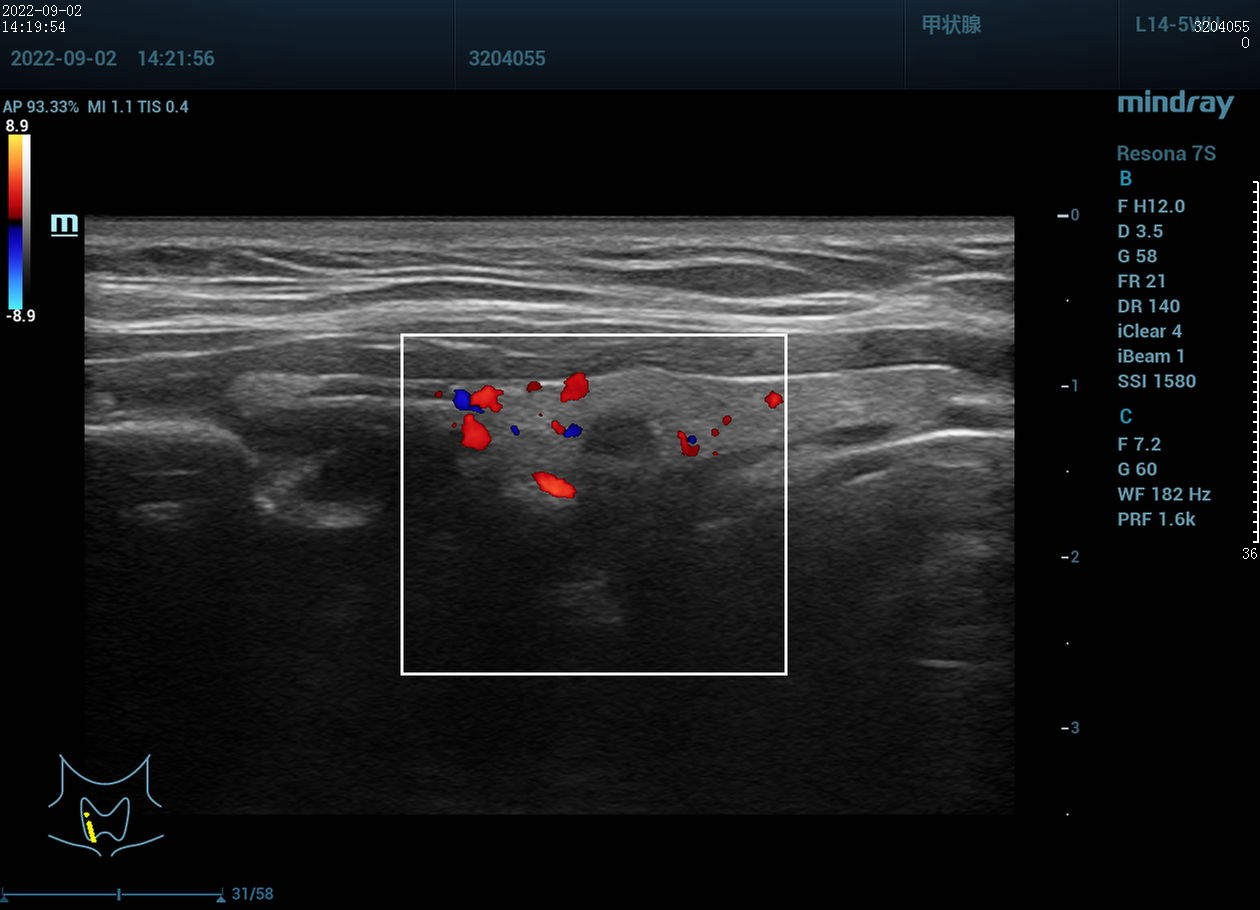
Thyroid and neck sonography.
Image 1: Colour Doppler, longitudinal.
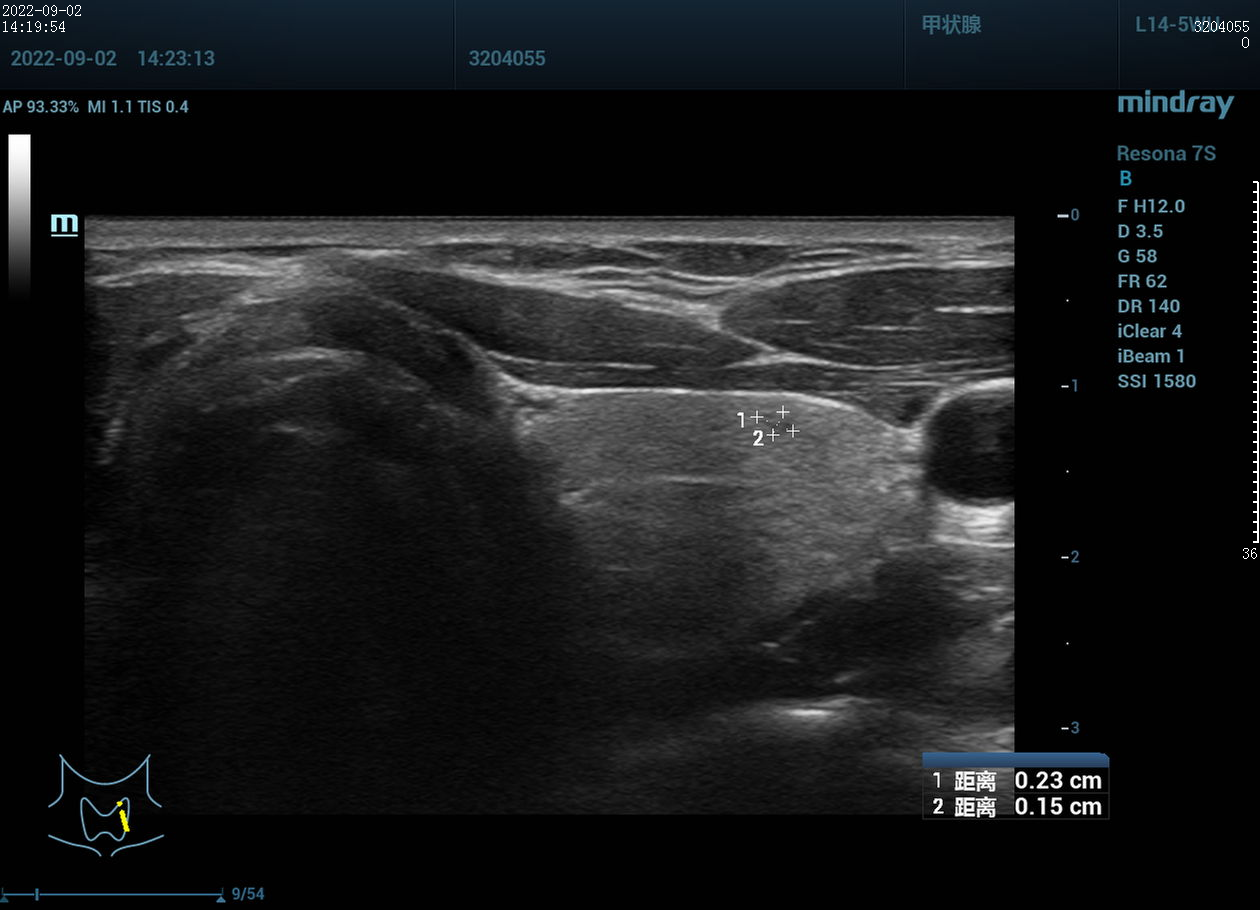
Image 2: Grey-scale, with calipers.
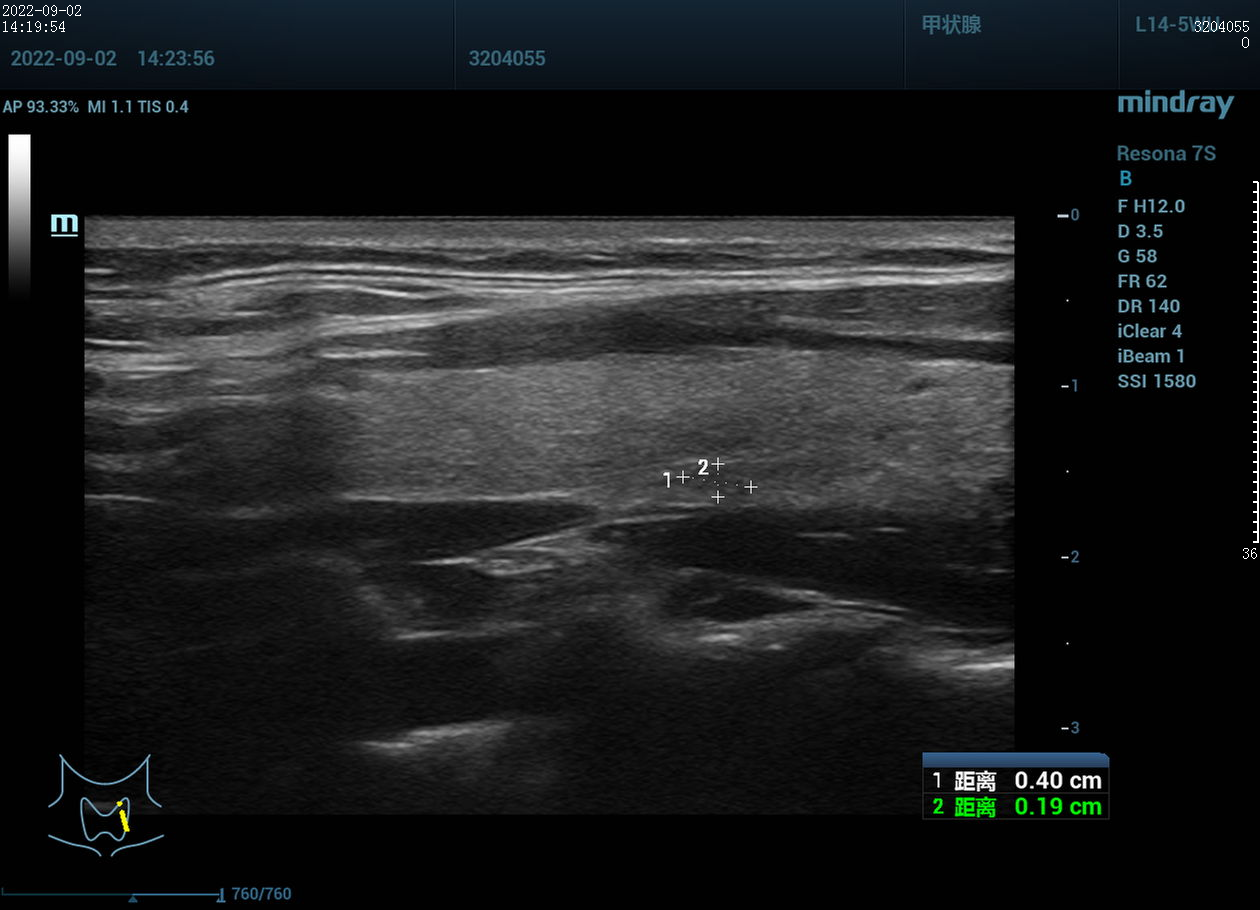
Image 3: Grey-scale, longitudinal, with calipers.
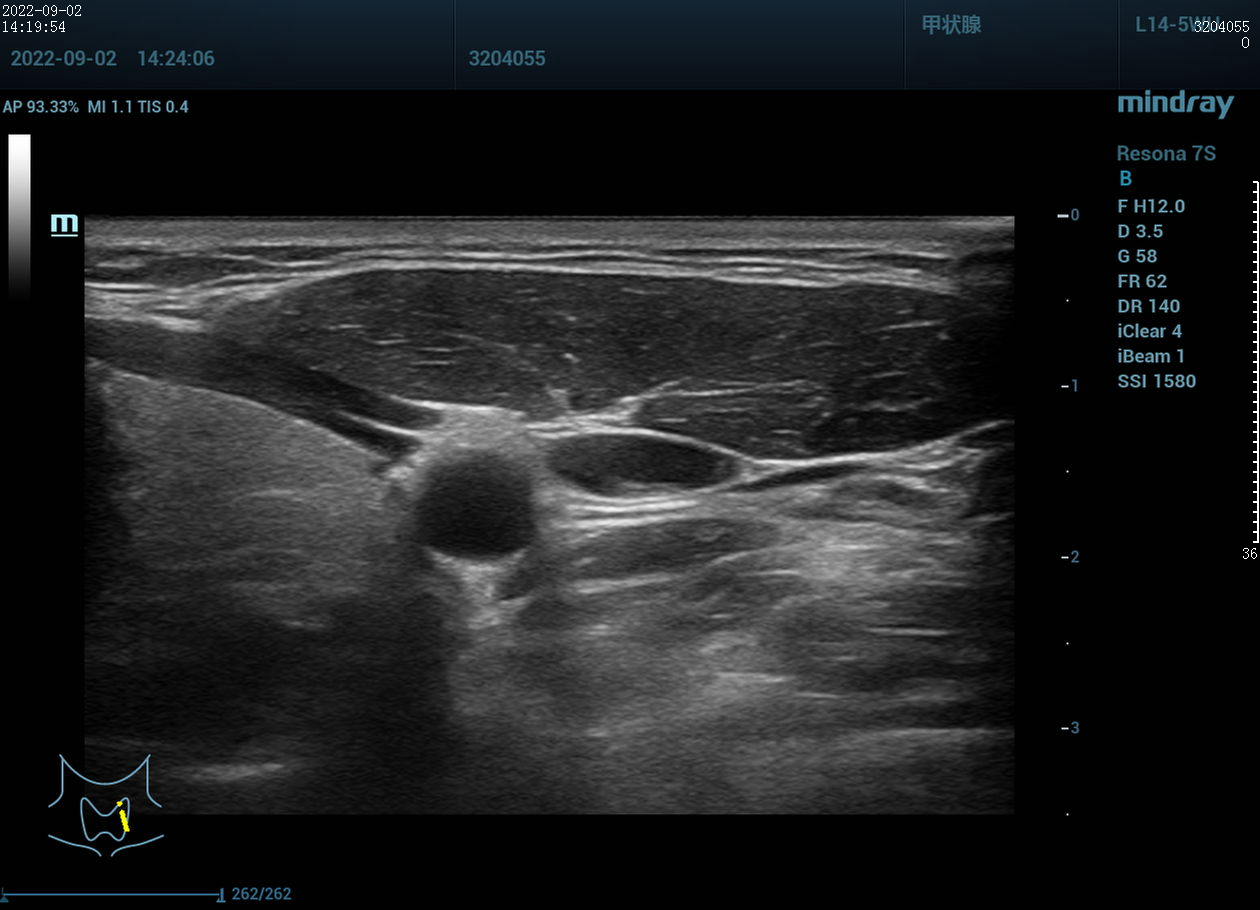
Image 4: Grey-scale.
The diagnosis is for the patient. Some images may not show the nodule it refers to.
The thyroid tissue removed at surgery was malignant on histology.